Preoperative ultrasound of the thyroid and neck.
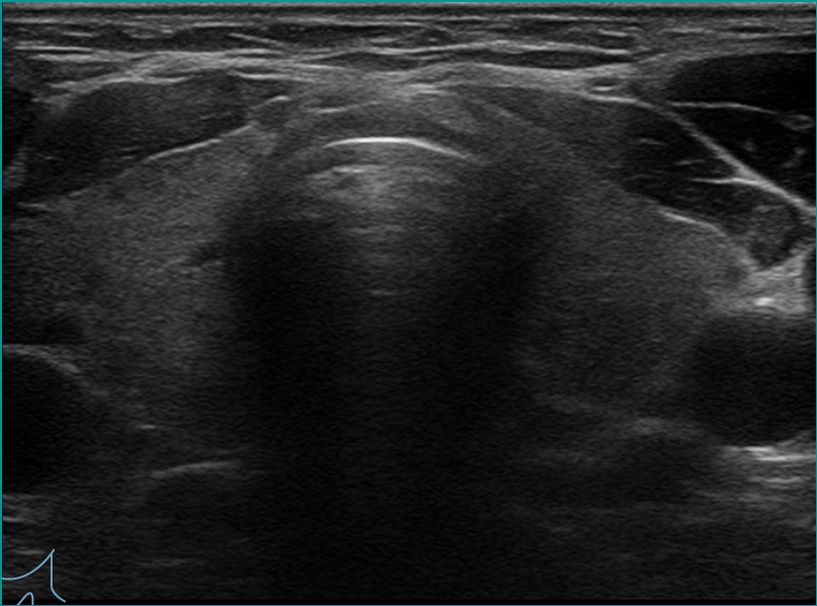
Image 1: Grey-scale, transverse.
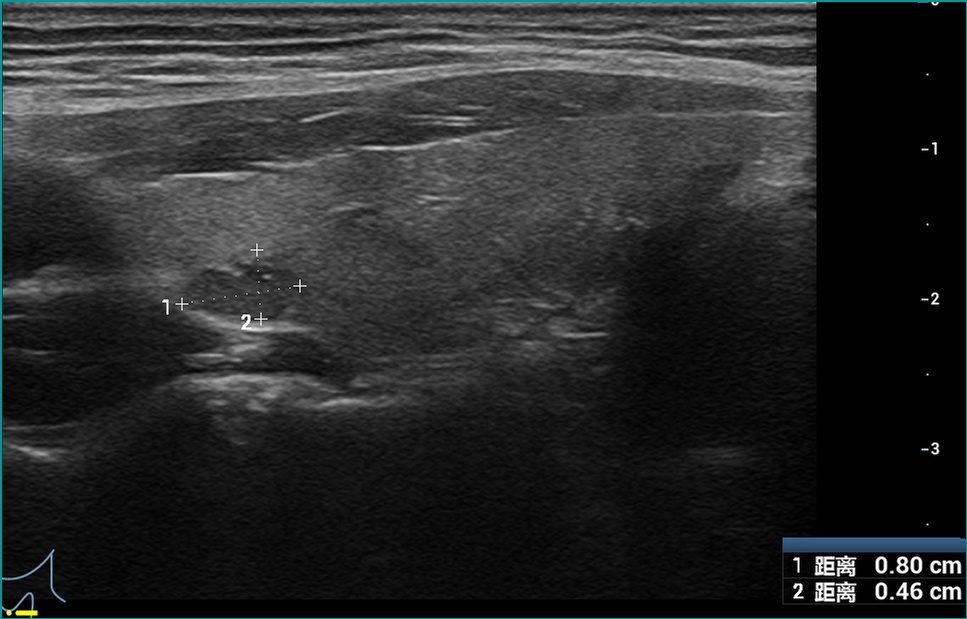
Image 2: Grey-scale, calipers placed.
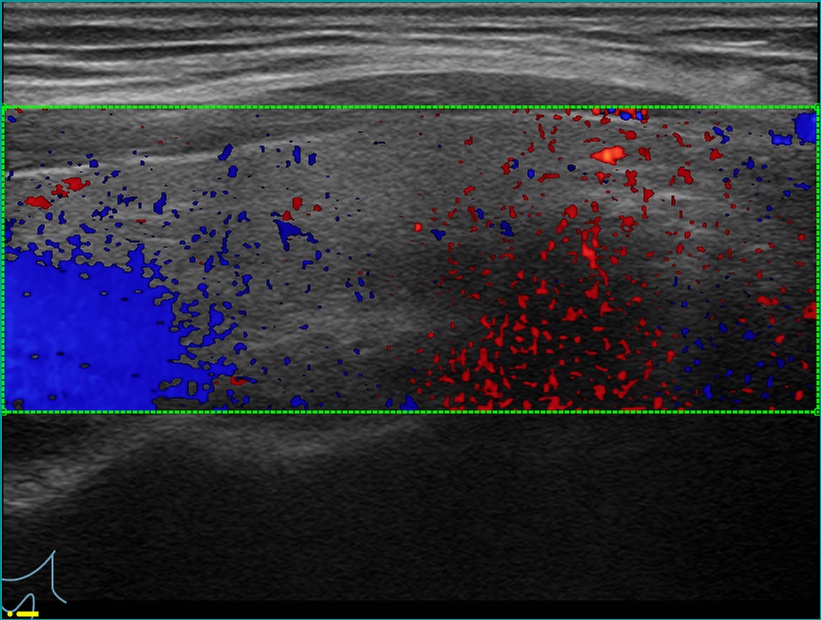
Image 3: Colour flow Doppler.
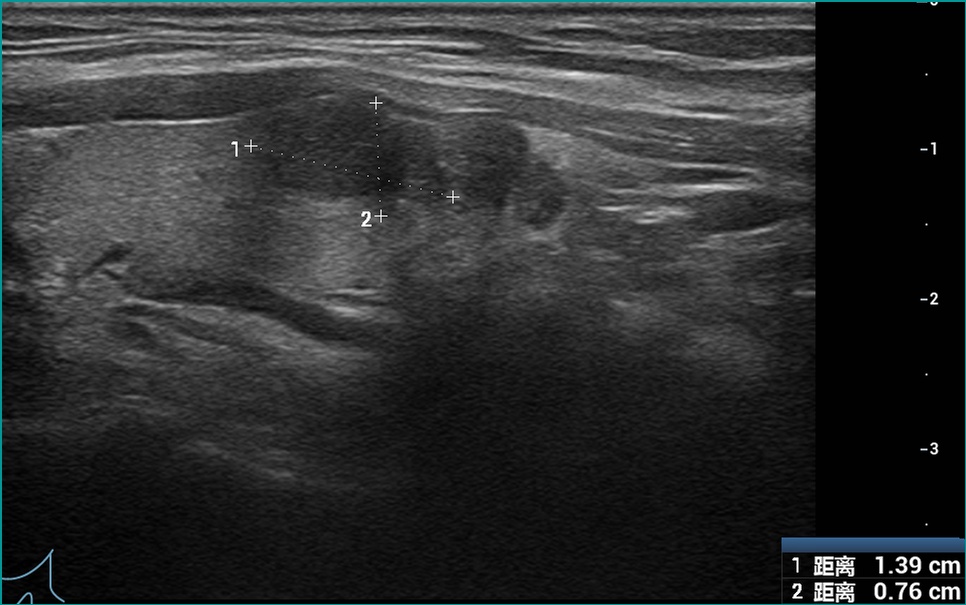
Image 4: Grey-scale, calipers placed.
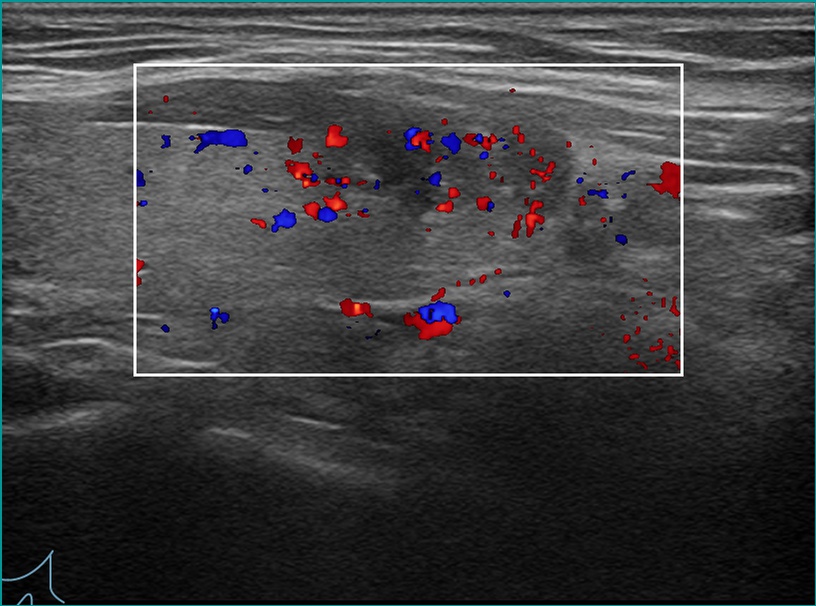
Image 5: Colour flow Doppler.
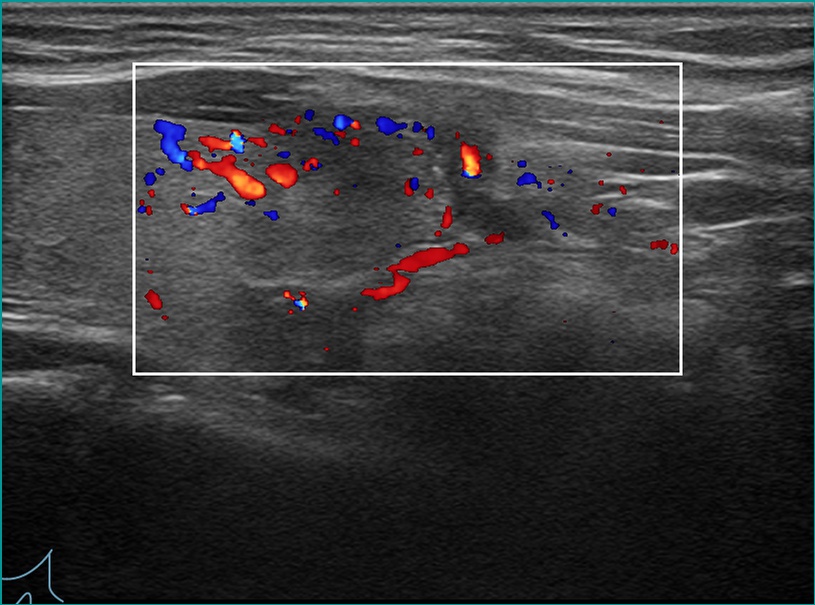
Image 6: Colour flow Doppler.
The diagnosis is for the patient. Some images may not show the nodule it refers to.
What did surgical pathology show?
Malignant.